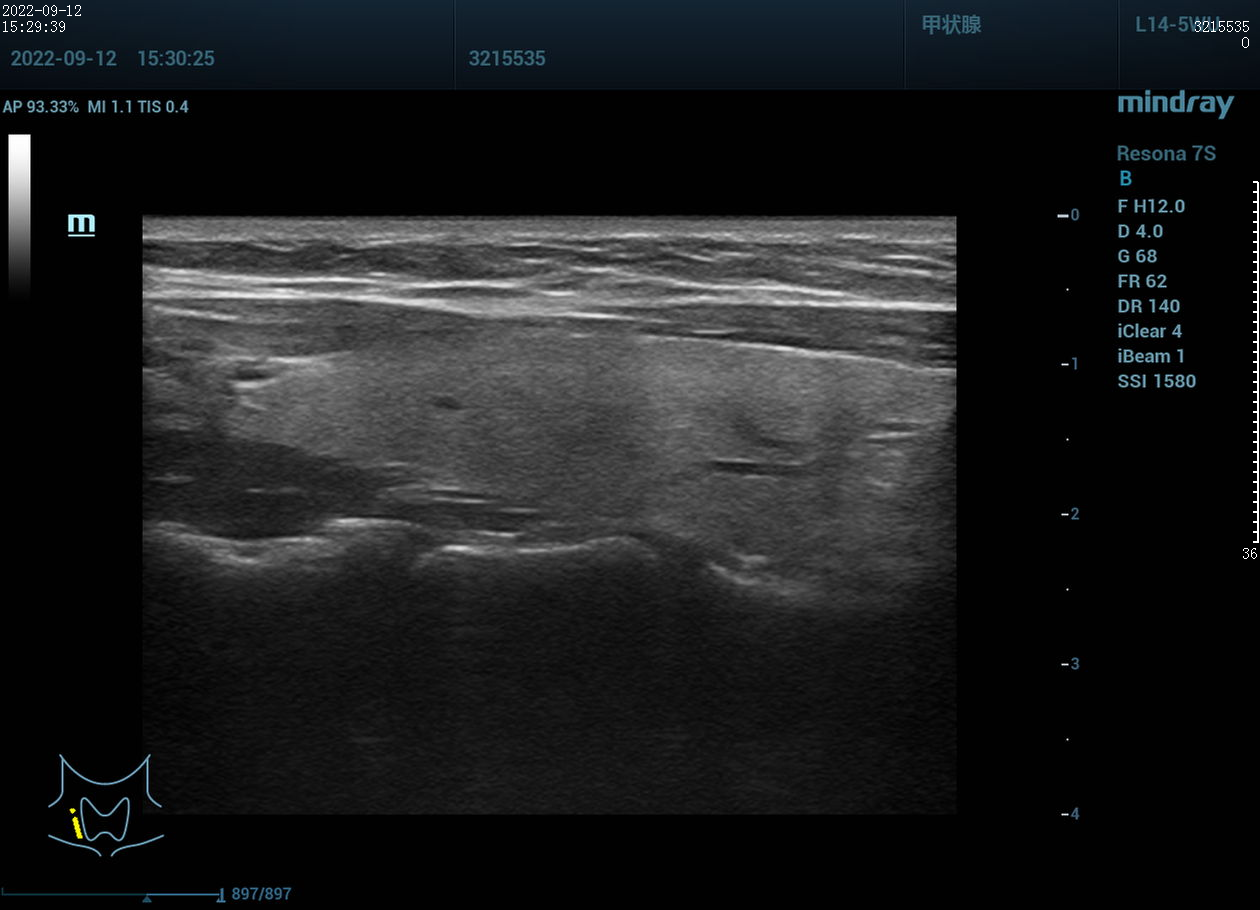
Thyroid and neck sonography.
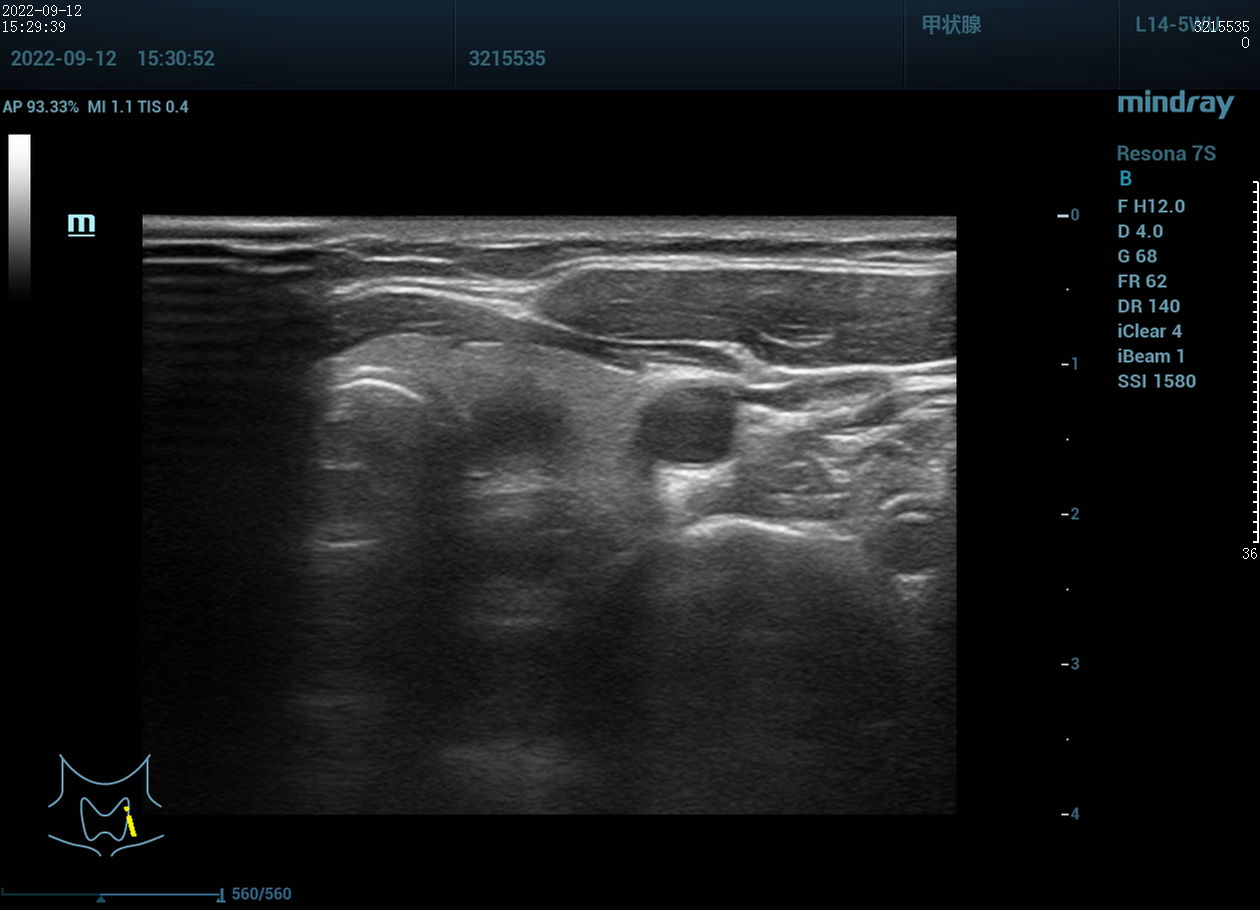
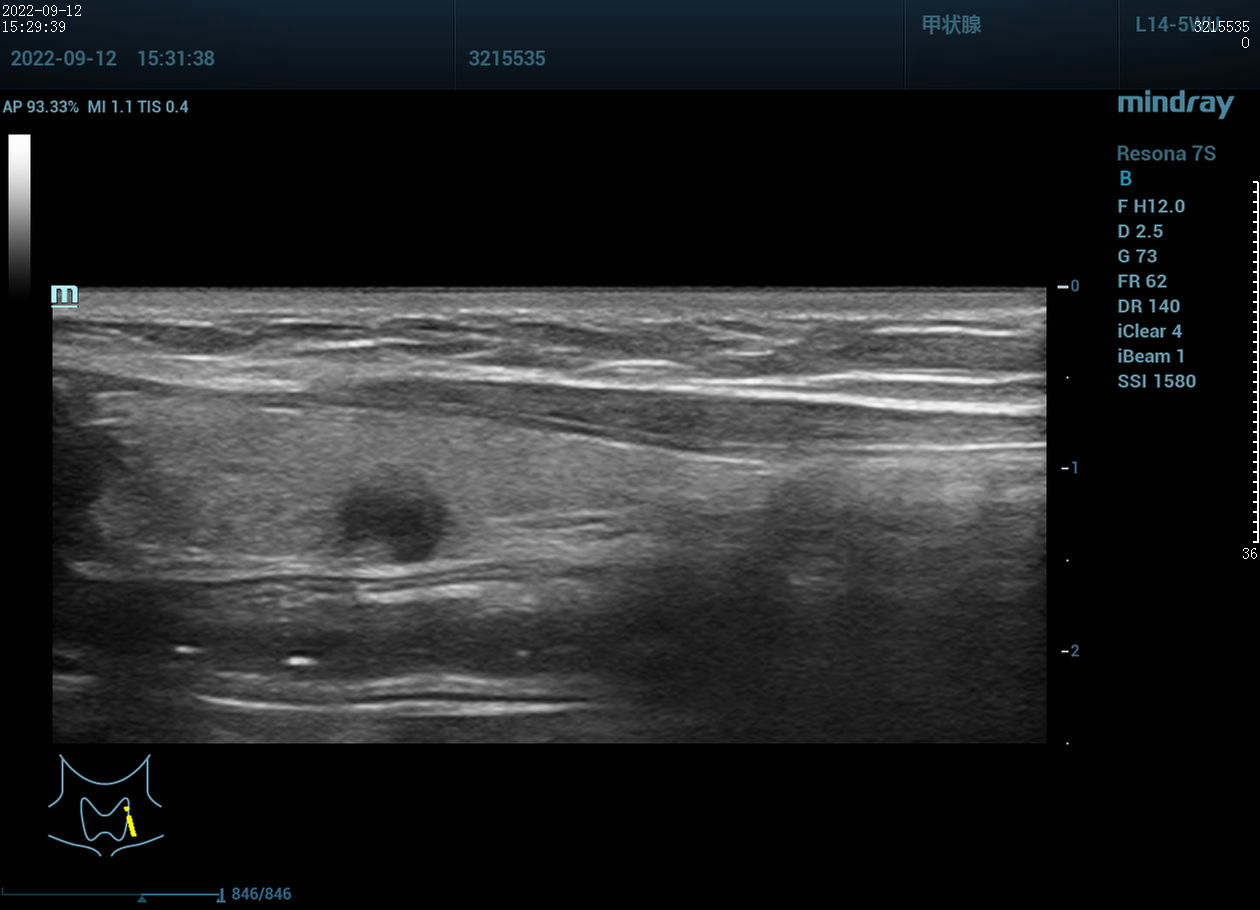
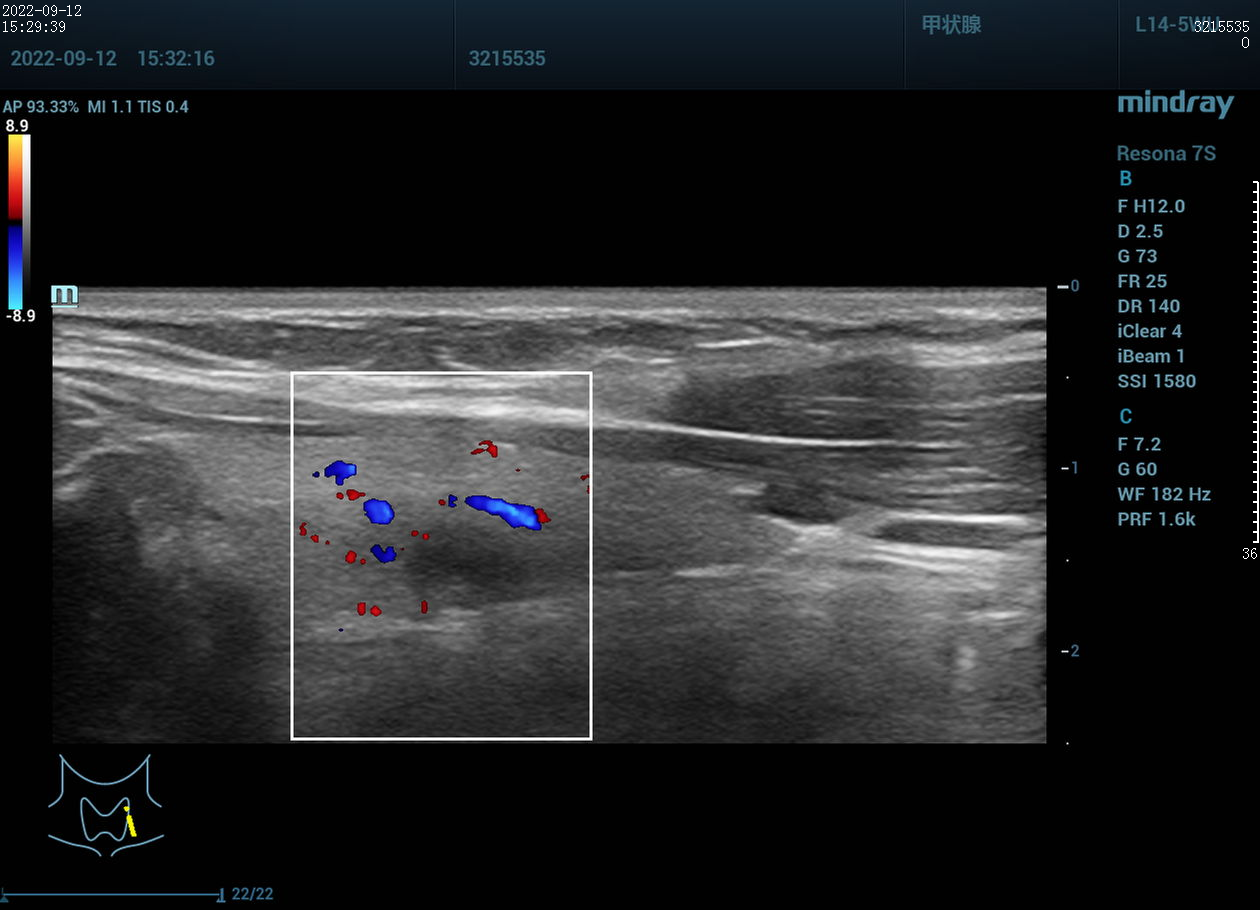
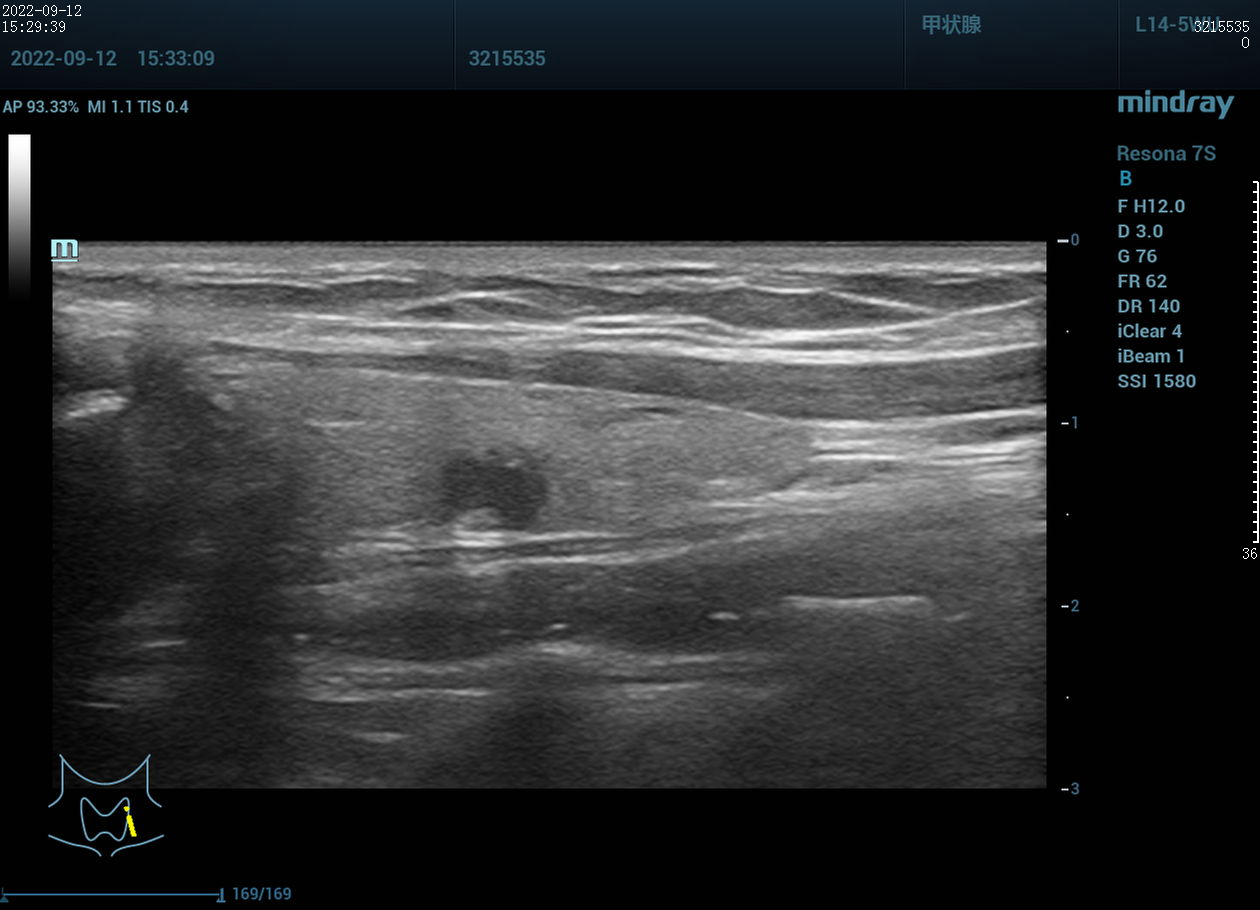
Grey-scale: images 1, 2, 3 and 5. Colour flow Doppler: image 4. Longitudinal: images 1 and 3. No calipers are shown.
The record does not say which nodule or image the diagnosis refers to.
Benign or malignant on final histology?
Malignant.